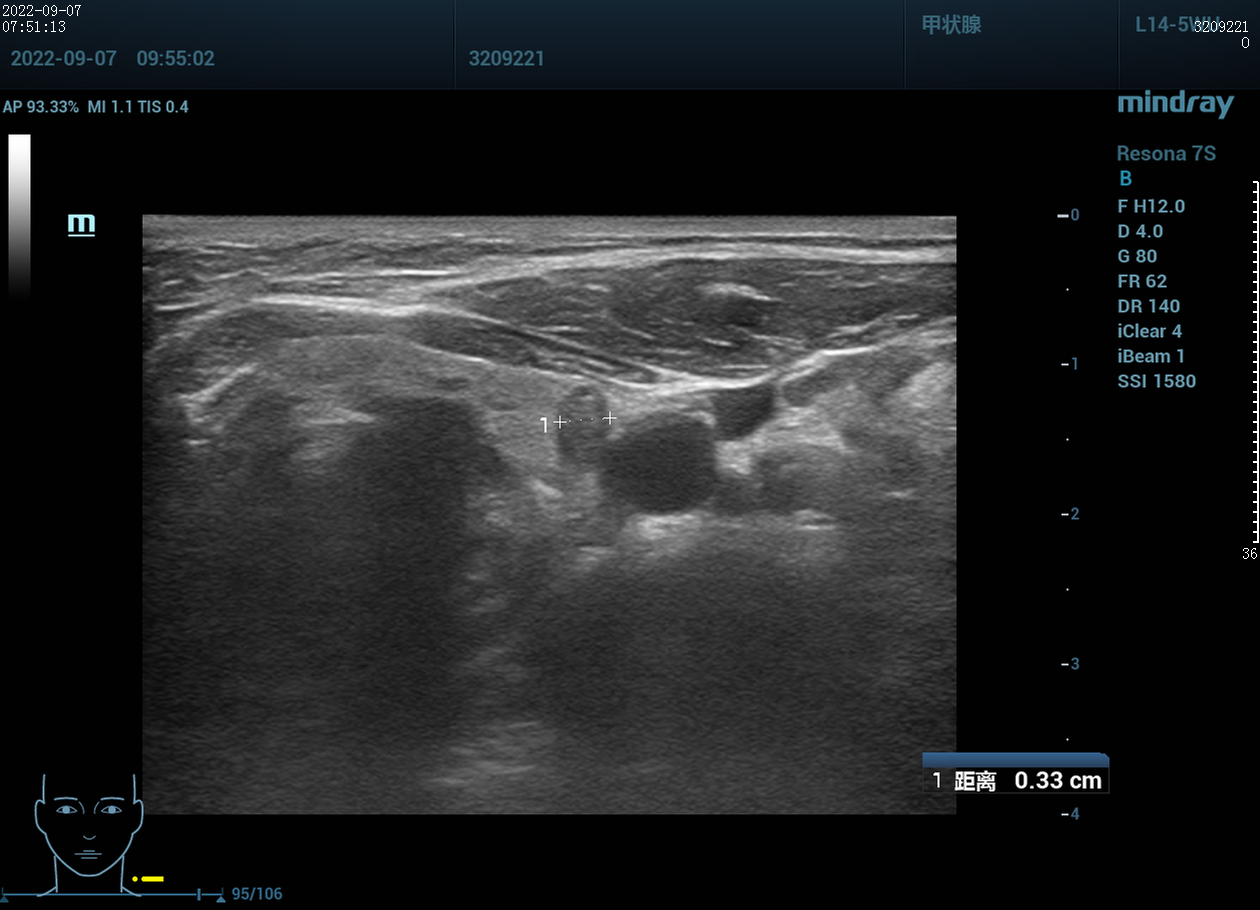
Neck ultrasound for thyroid disease.
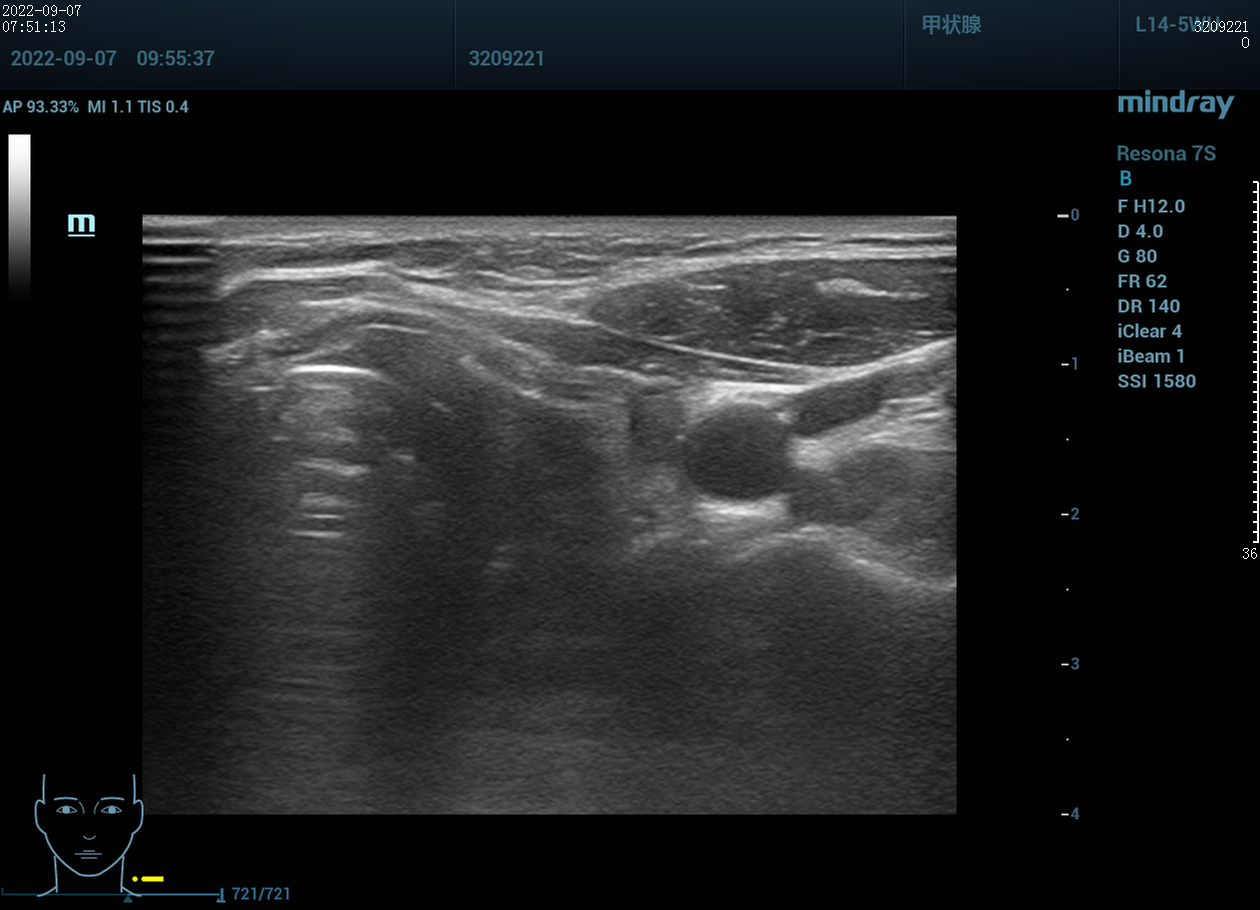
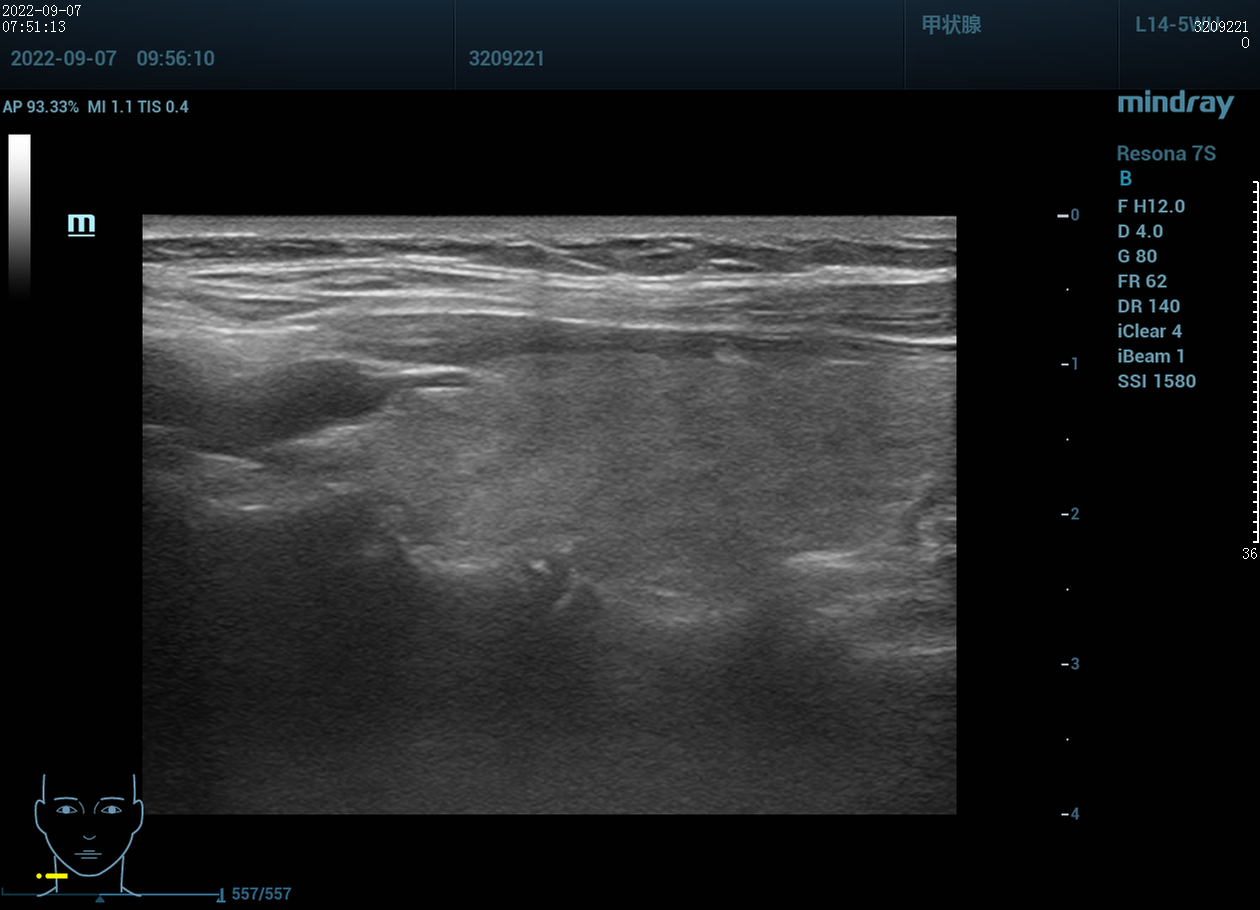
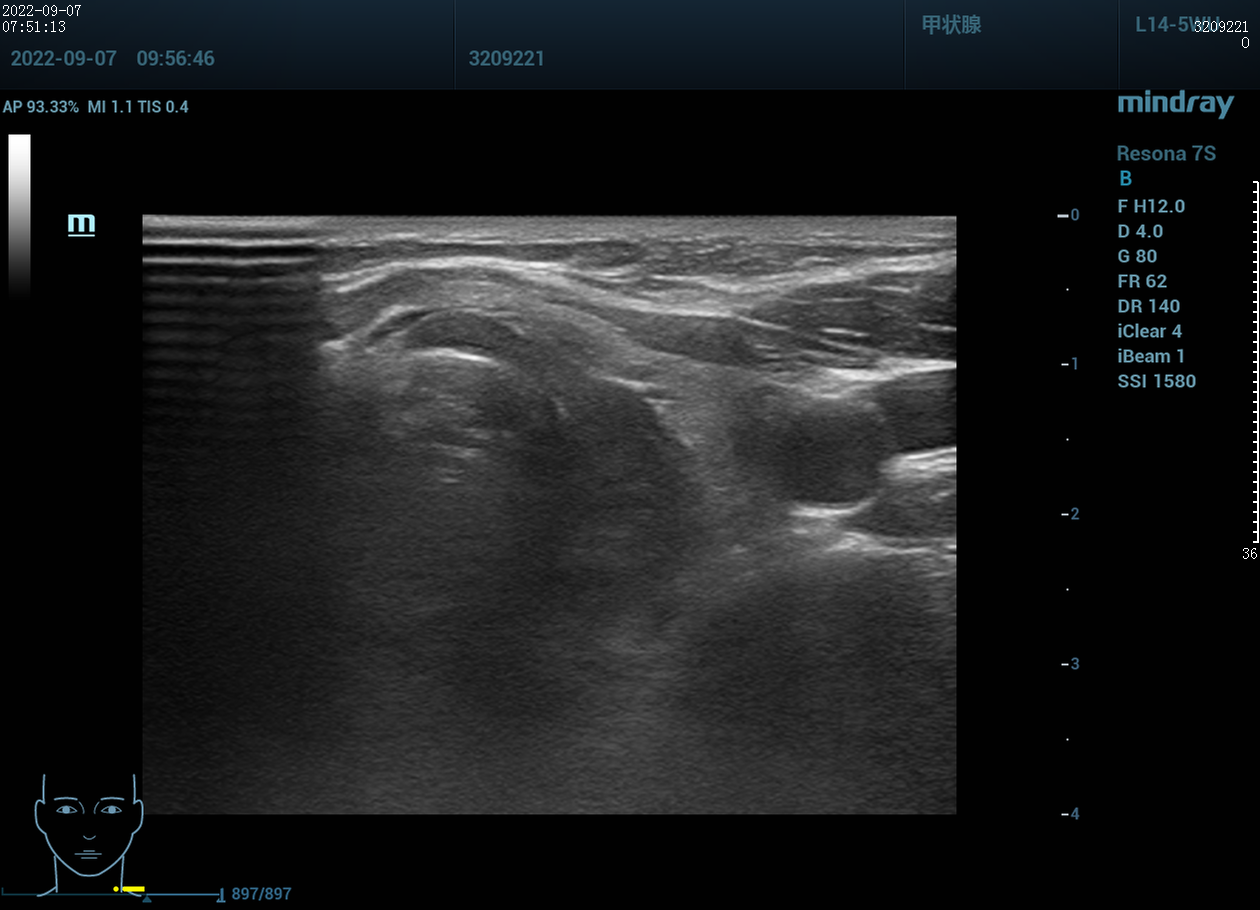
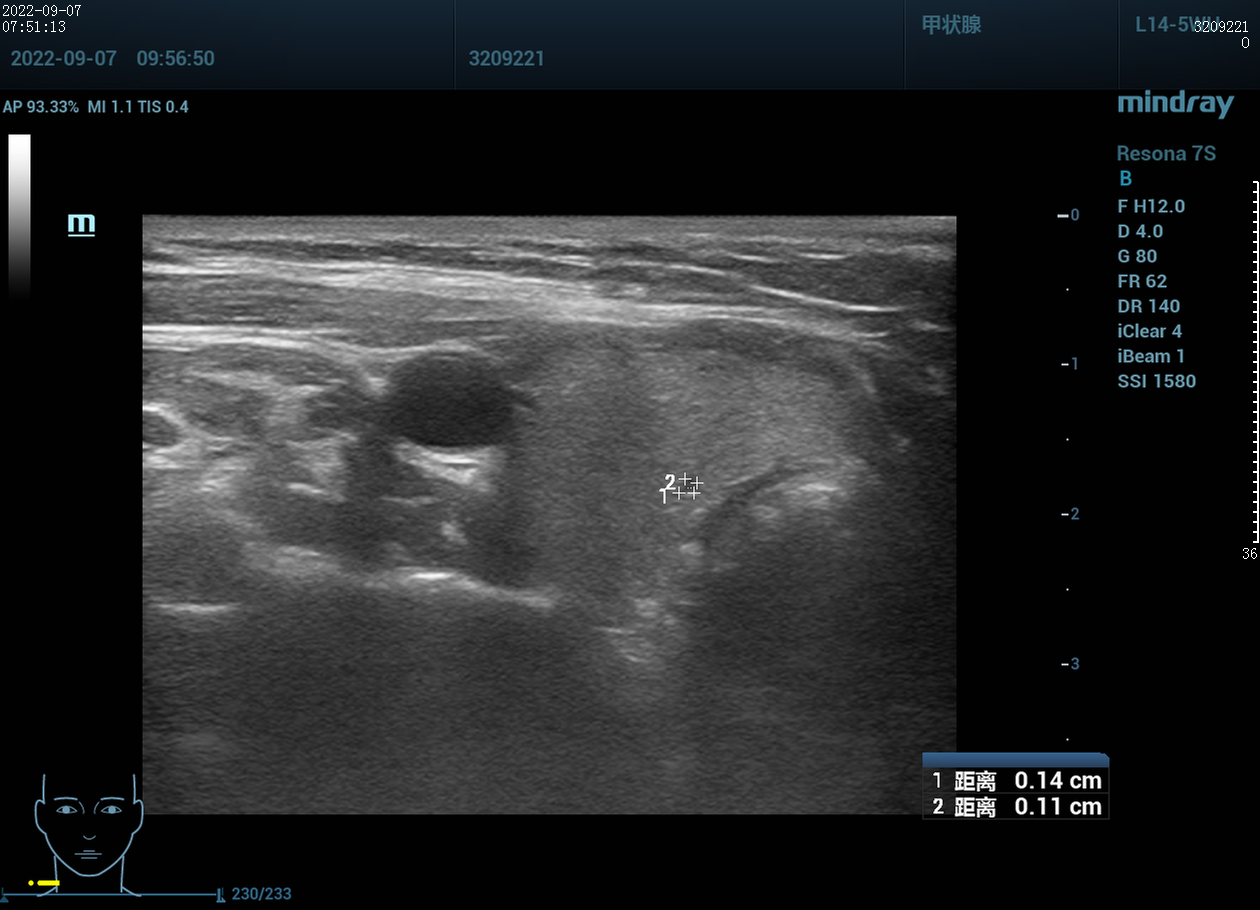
Grey-scale: all images. Transverse: images 2, 4 and 5. Calipers are placed on images 1 and 5.
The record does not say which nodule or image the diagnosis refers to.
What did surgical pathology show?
Malignant.